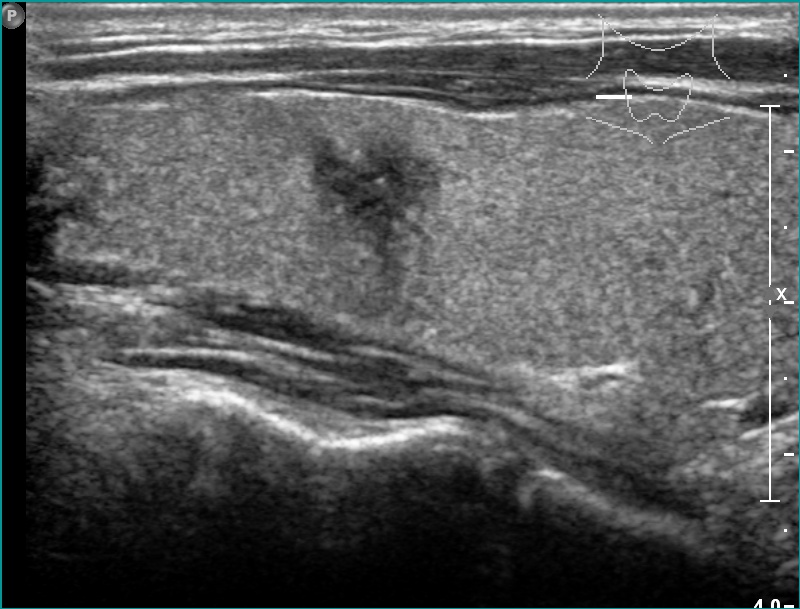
Thyroid ultrasound examination.
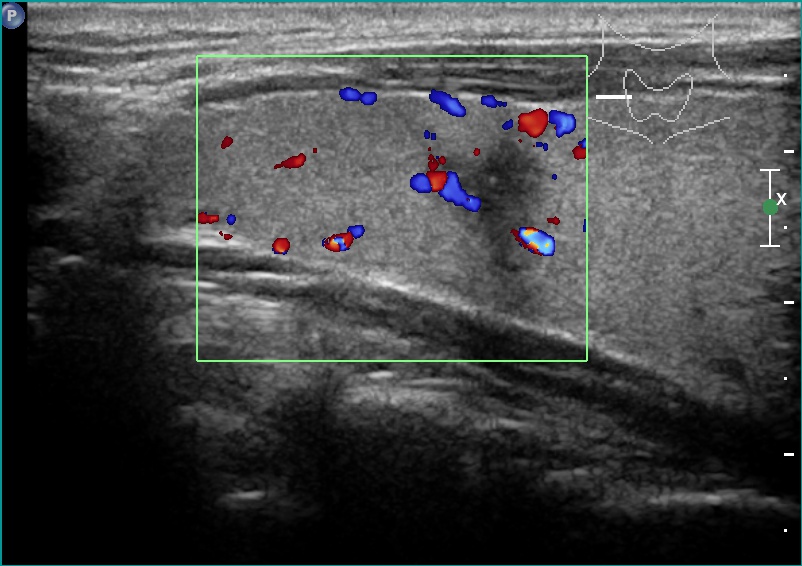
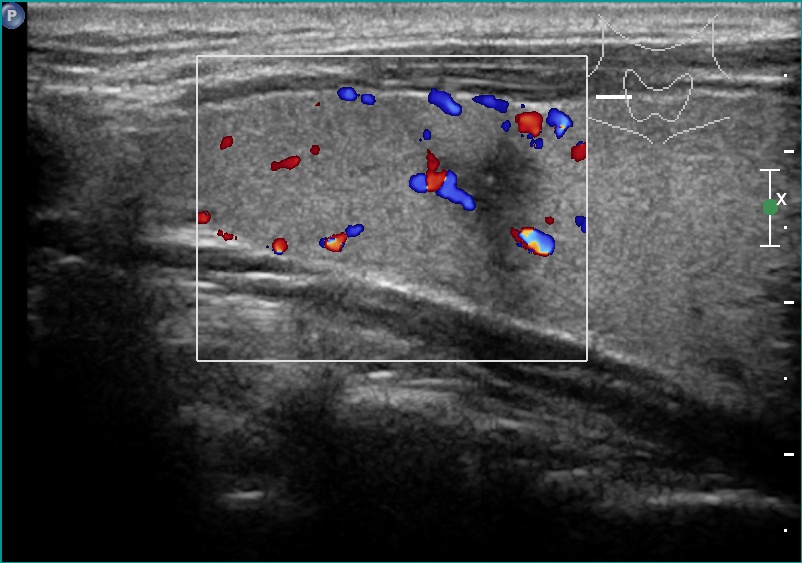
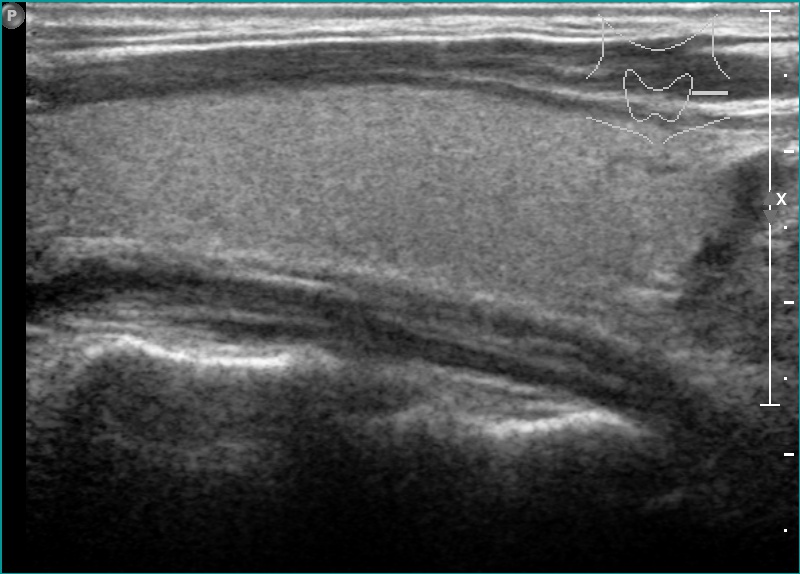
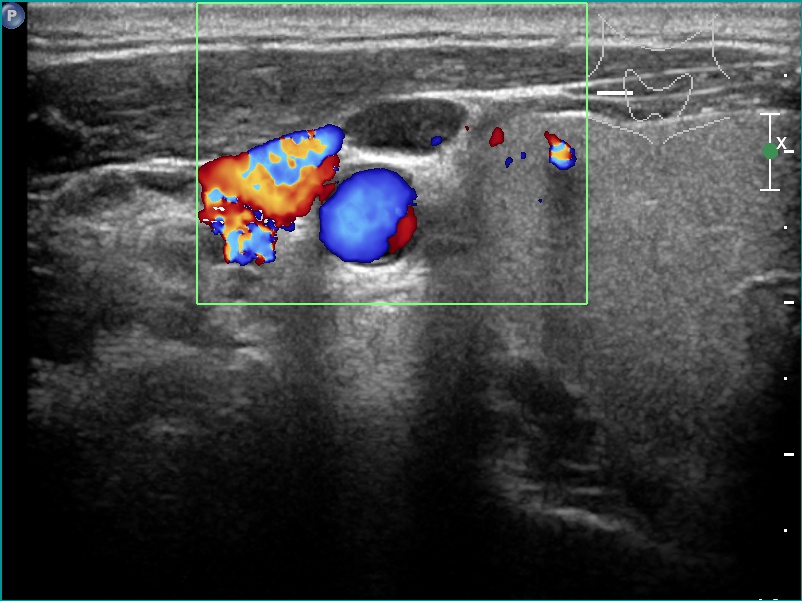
B-mode: images 1 and 4. Colour Doppler: images 2, 3 and 5. Transverse: image 5. No calipers are shown.
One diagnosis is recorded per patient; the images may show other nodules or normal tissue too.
Histology (surgical specimen): malignant.